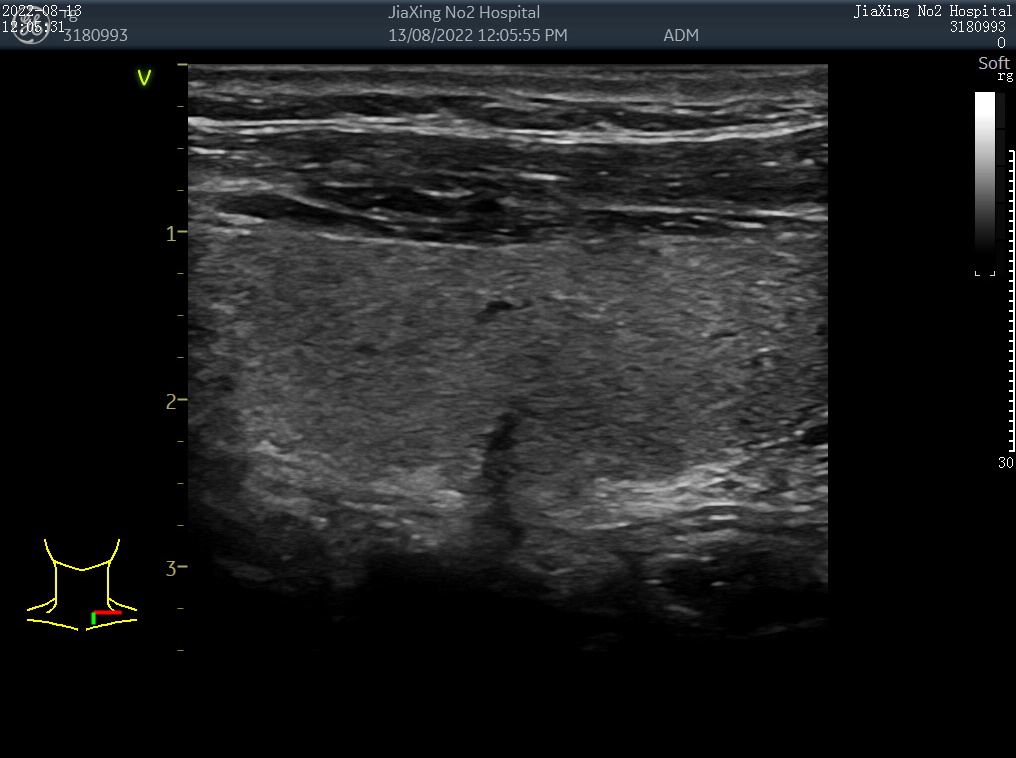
Thyroid and neck sonography.
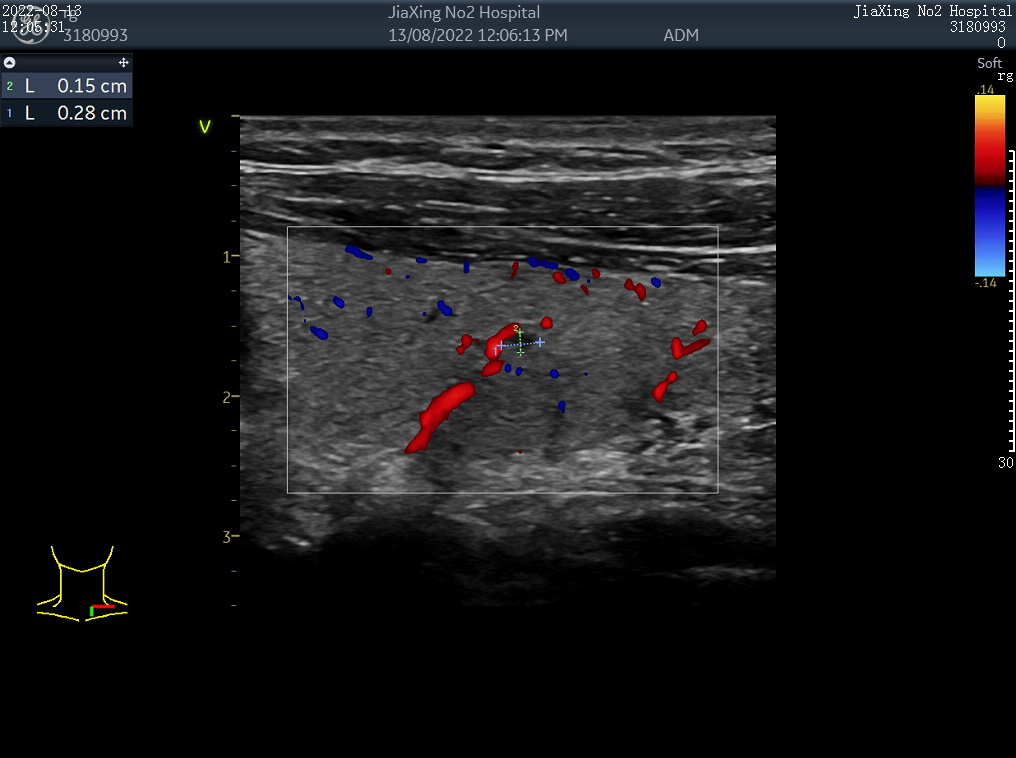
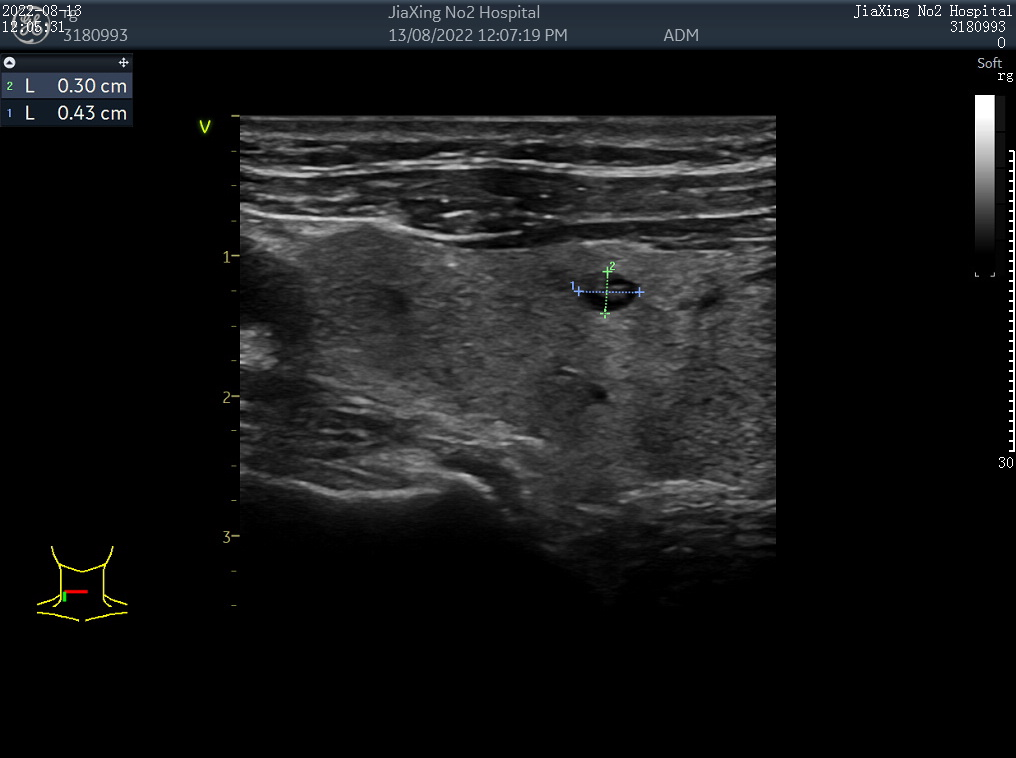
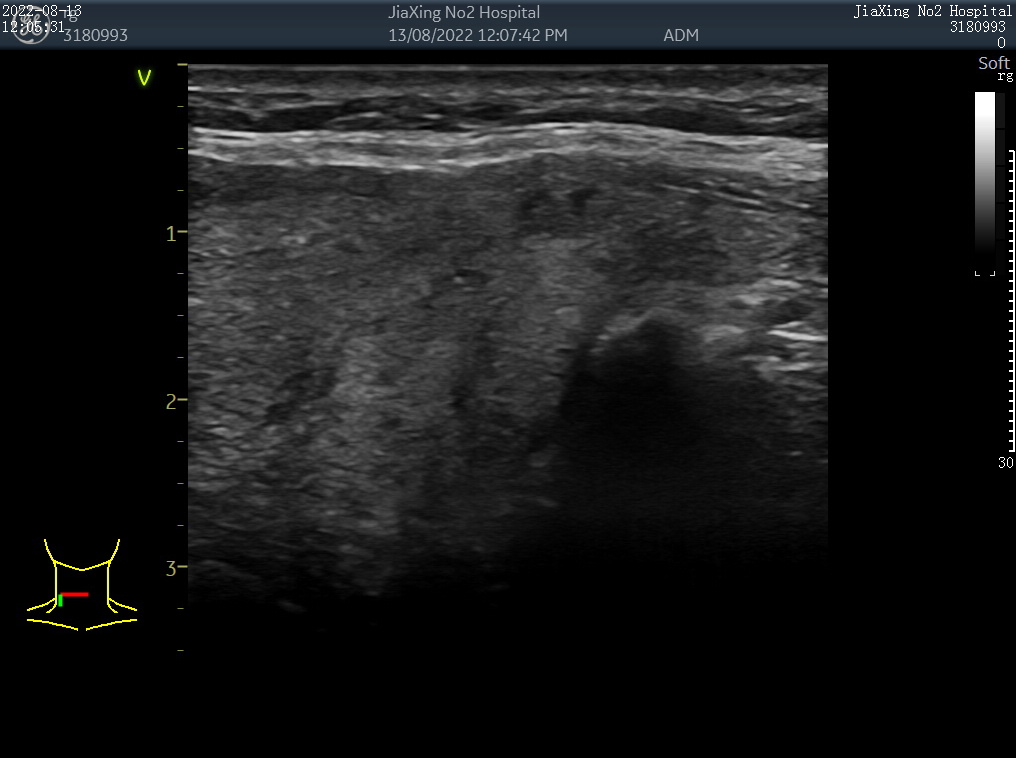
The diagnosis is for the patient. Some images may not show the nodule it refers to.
{"images": [{"image": 1, "mode": "B-mode", "plane": null, "calipers": false}, {"image": 2, "mode": "colour Doppler", "plane": null, "calipers": true}, {"image": 3, "mode": "B-mode", "plane": null, "calipers": true}, {"image": 4, "mode": "B-mode", "plane": "transverse", "calipers": false}], "surgical_pathology": "malignant"}